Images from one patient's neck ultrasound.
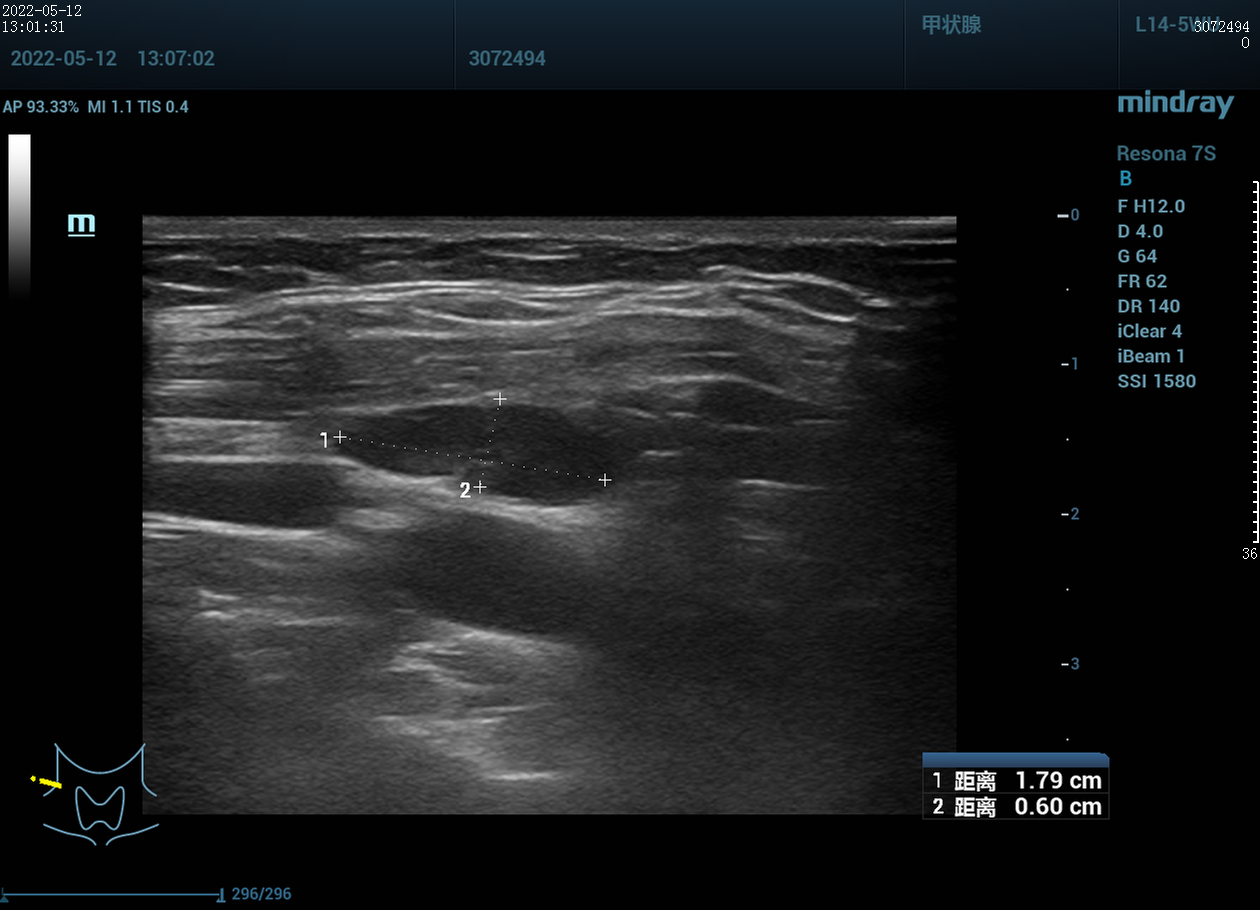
Image 1: Grey-scale, with calipers.
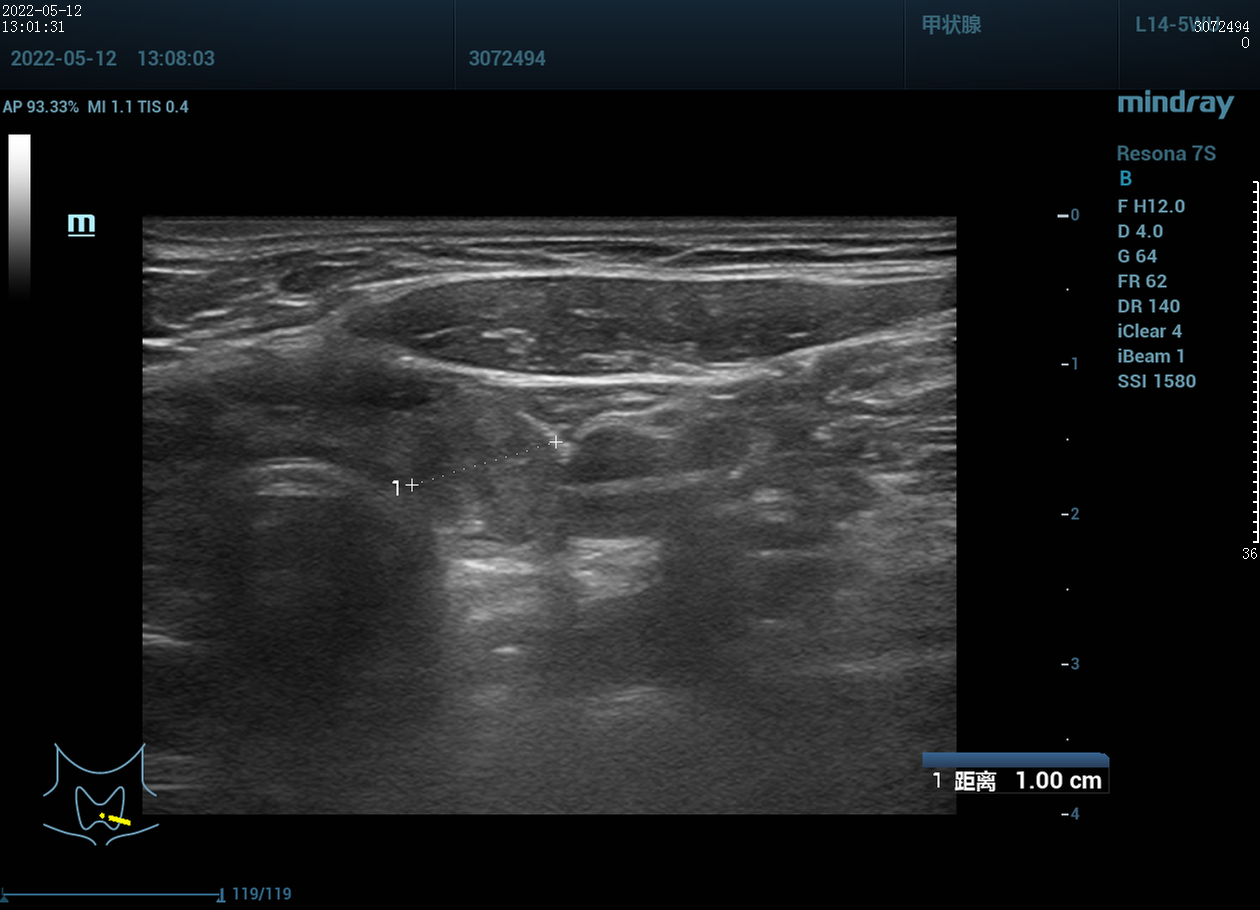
Image 2: Grey-scale, with calipers.
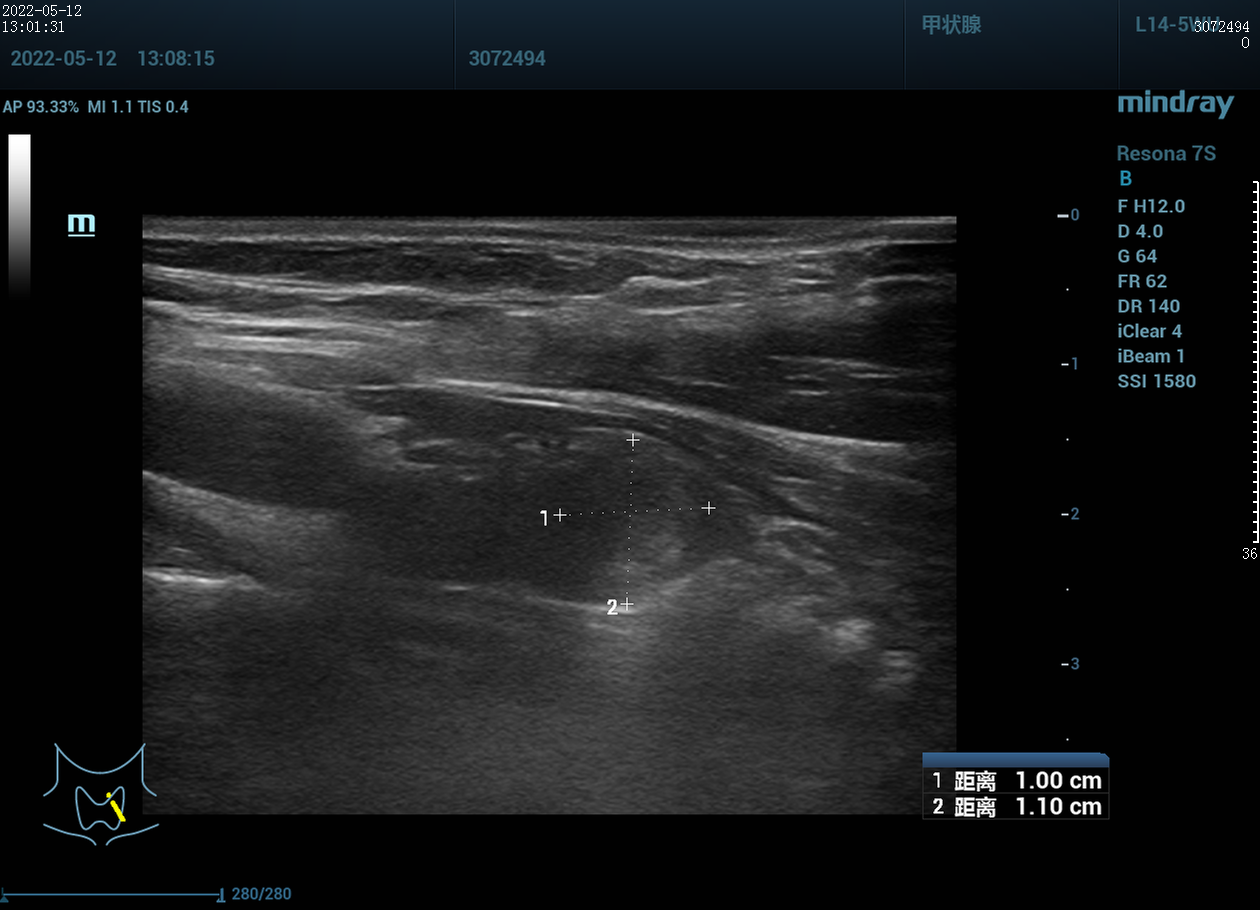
Image 3: Grey-scale, with calipers.
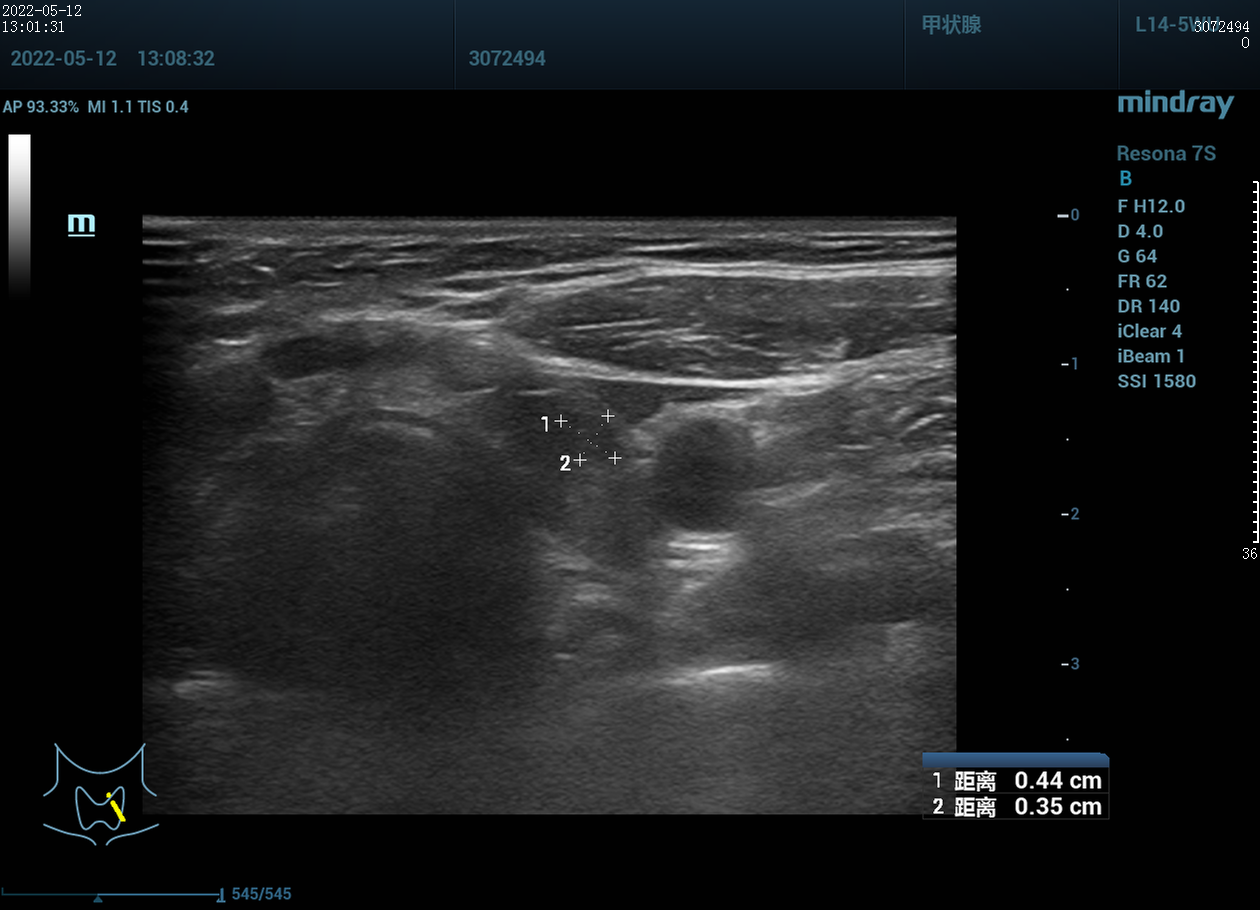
Image 4: Grey-scale, with calipers.
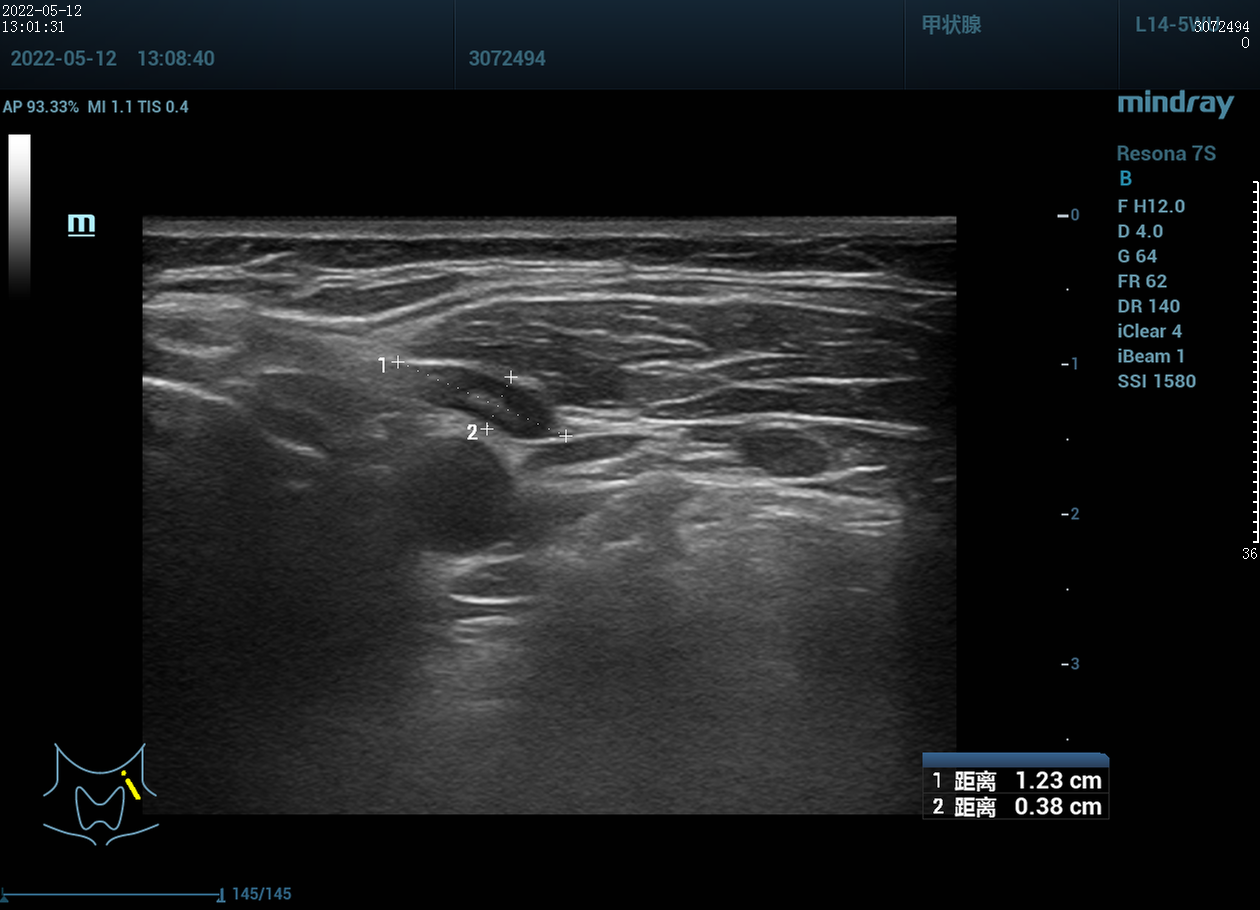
Image 5: Grey-scale, with calipers.
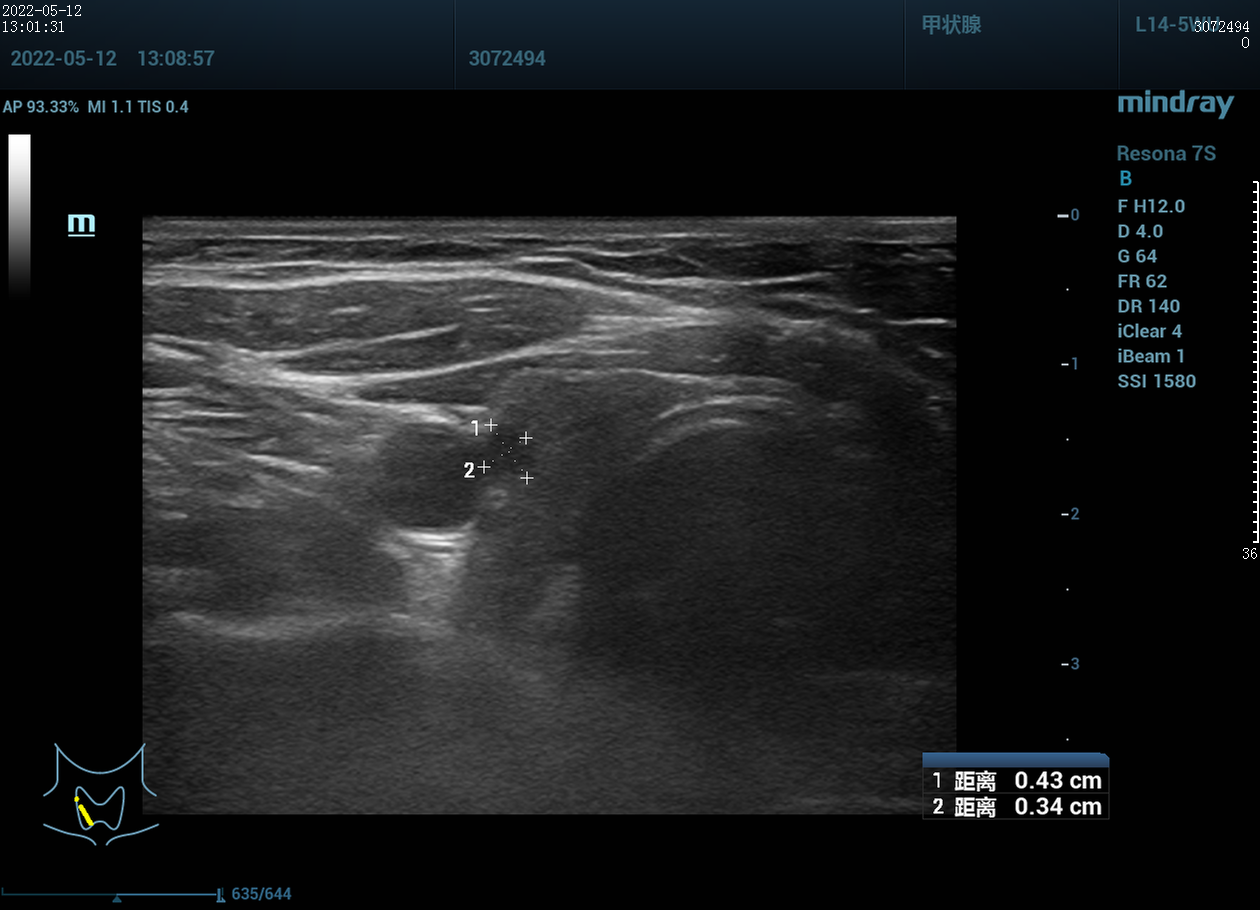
Image 6: Grey-scale, with calipers.
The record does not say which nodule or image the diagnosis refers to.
The thyroid tissue removed at surgery was benign on histology.